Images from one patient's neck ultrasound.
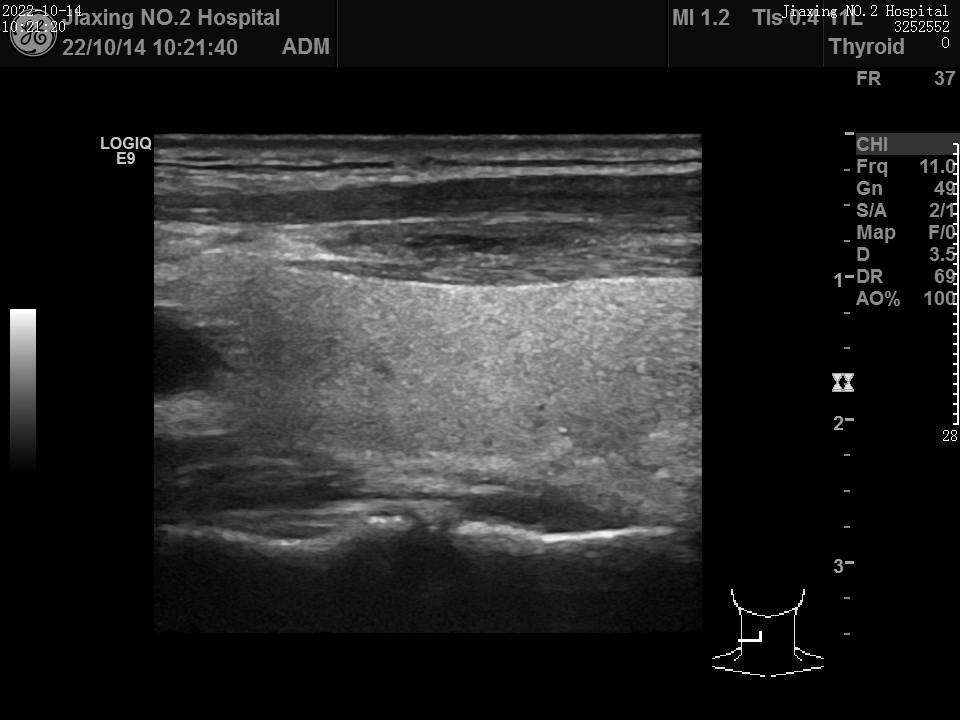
Image 1: Grey-scale.
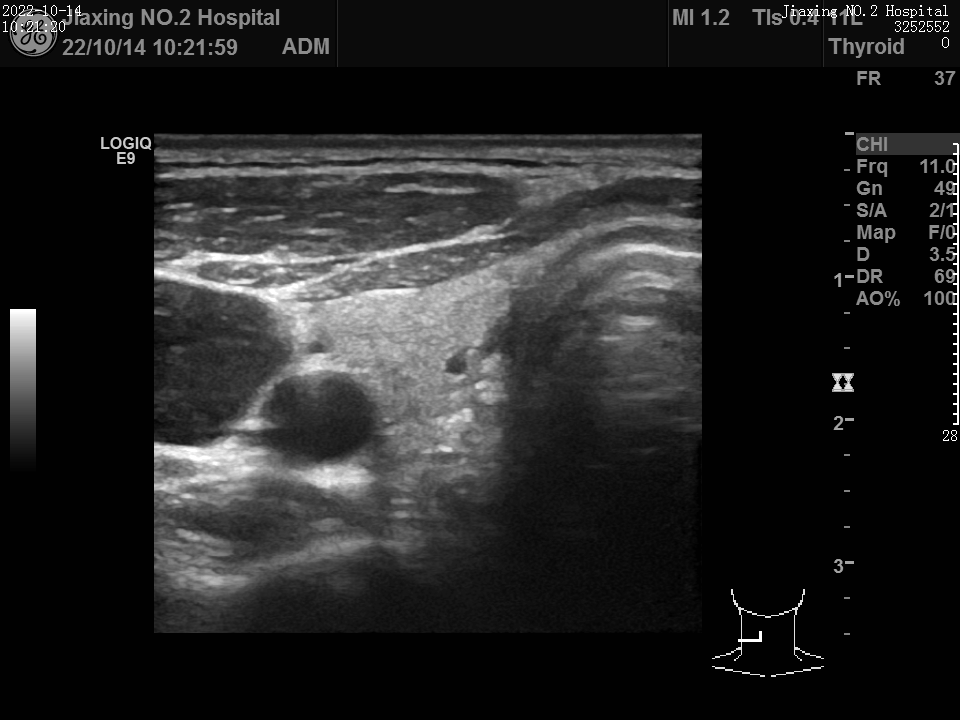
Image 2: Grey-scale, transverse.
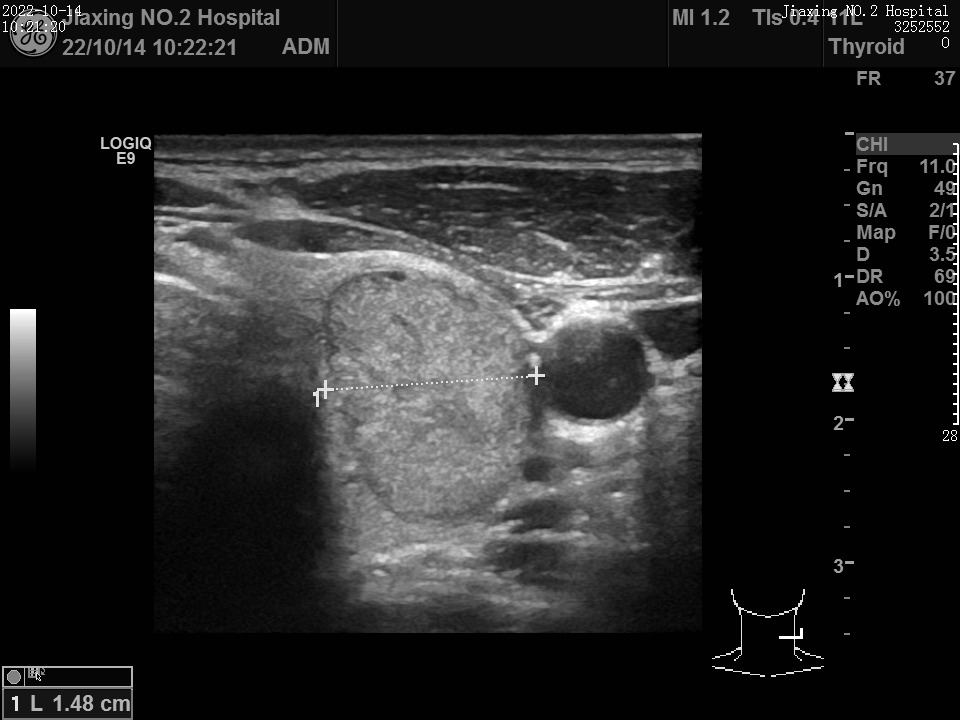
Image 3: Grey-scale, transverse, calipers placed.
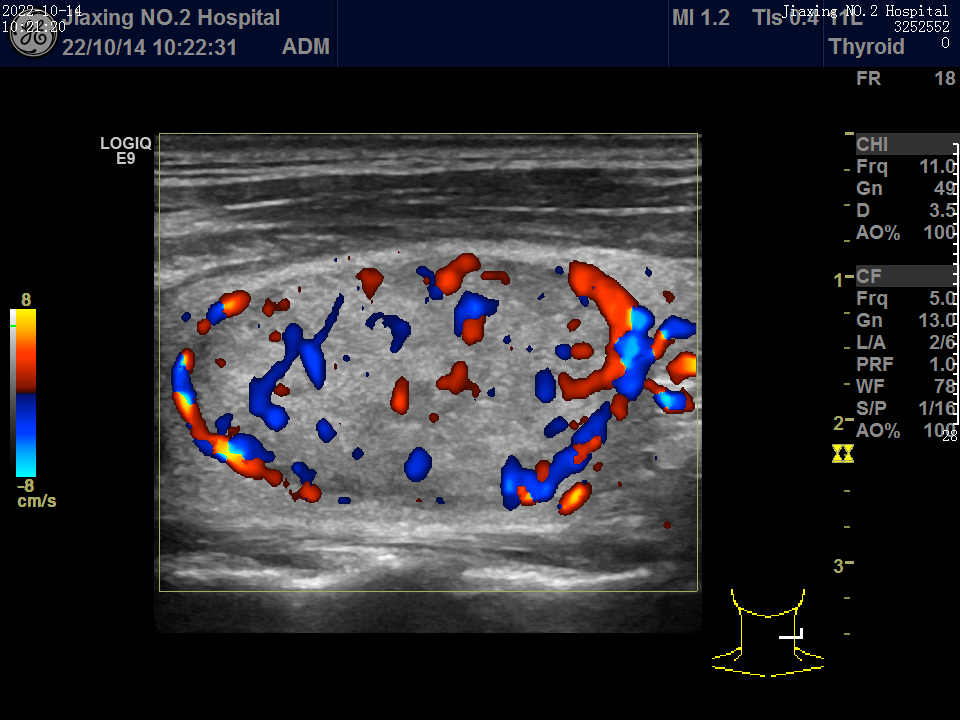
Image 4: Colour Doppler.
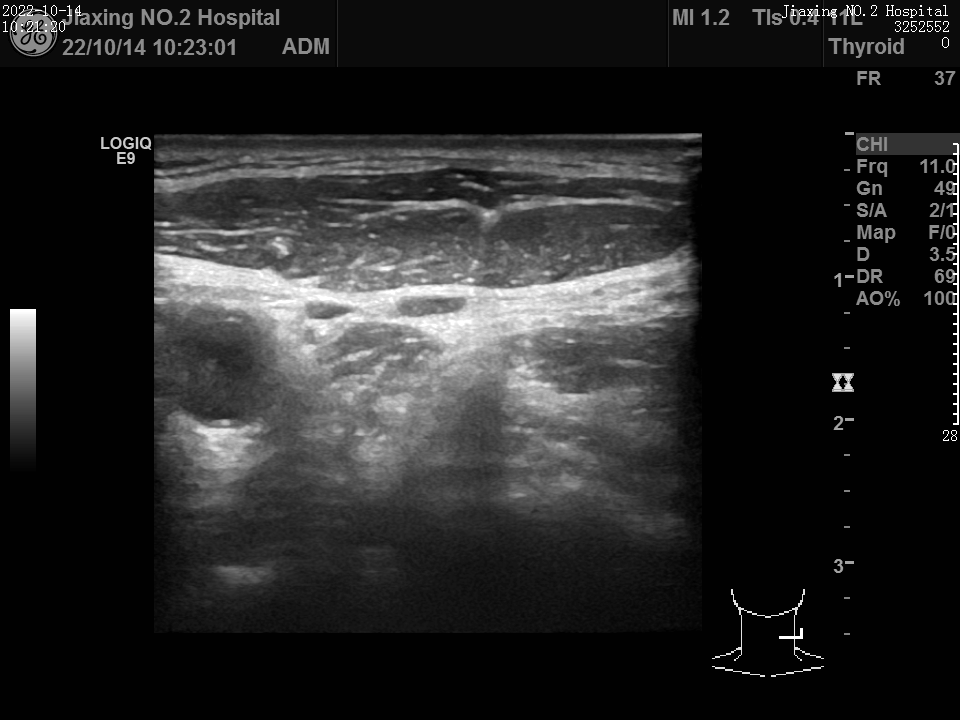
Image 5: Grey-scale.
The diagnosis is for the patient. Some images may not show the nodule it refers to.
Pathology after thyroid surgery: benign.